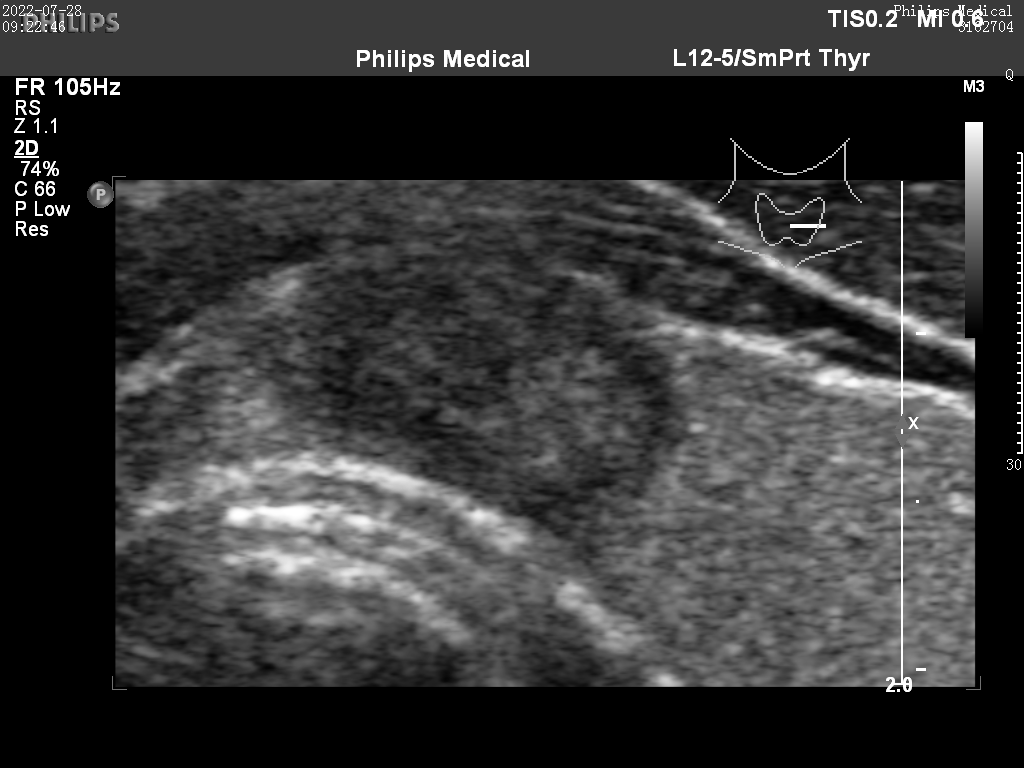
Thyroid and neck sonography.
Image 1: Grey-scale, transverse.
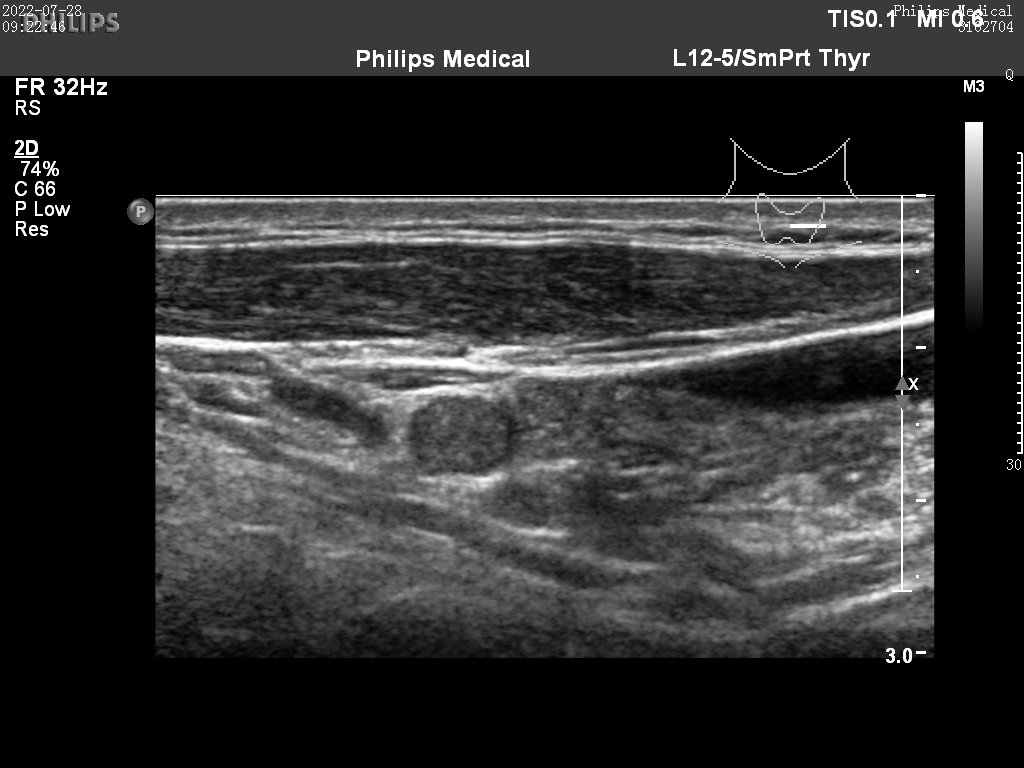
Image 2: Grey-scale.
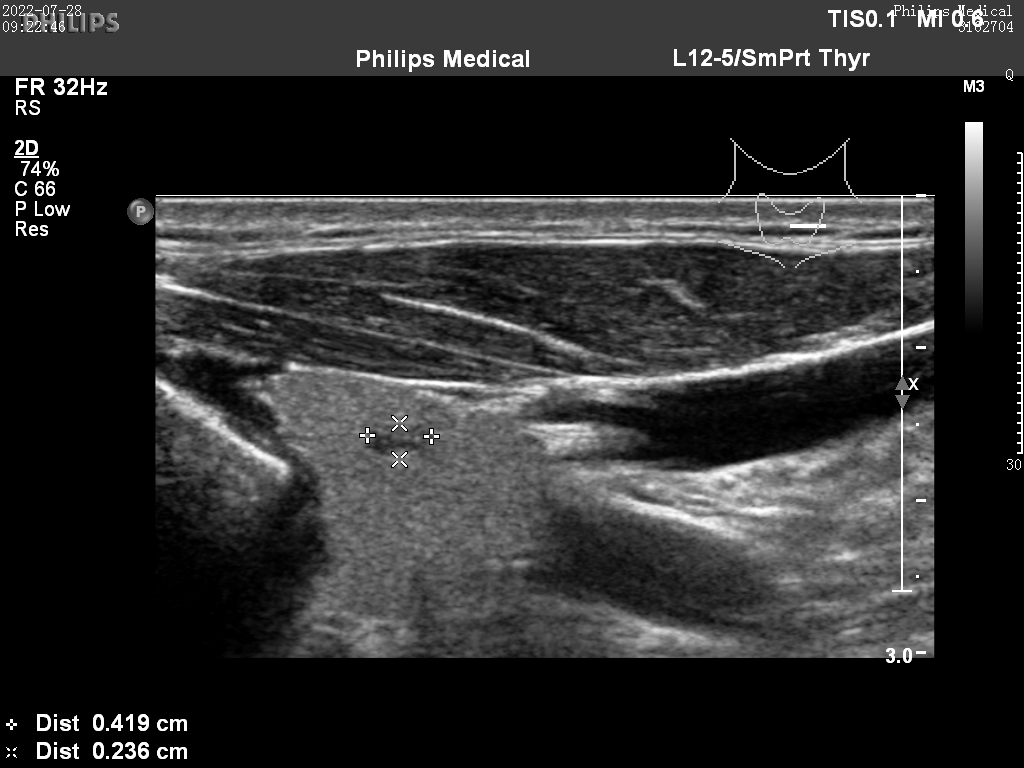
Image 3: Grey-scale, with calipers.
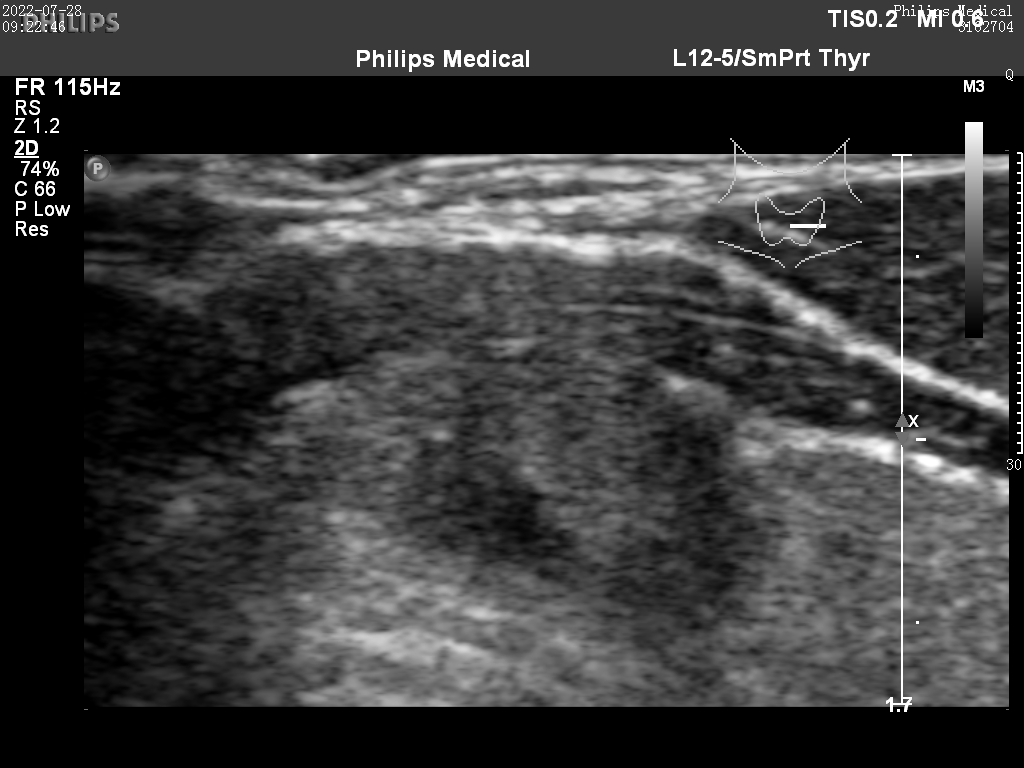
Image 4: Grey-scale, transverse.
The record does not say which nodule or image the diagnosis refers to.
Postoperative pathology: malignant.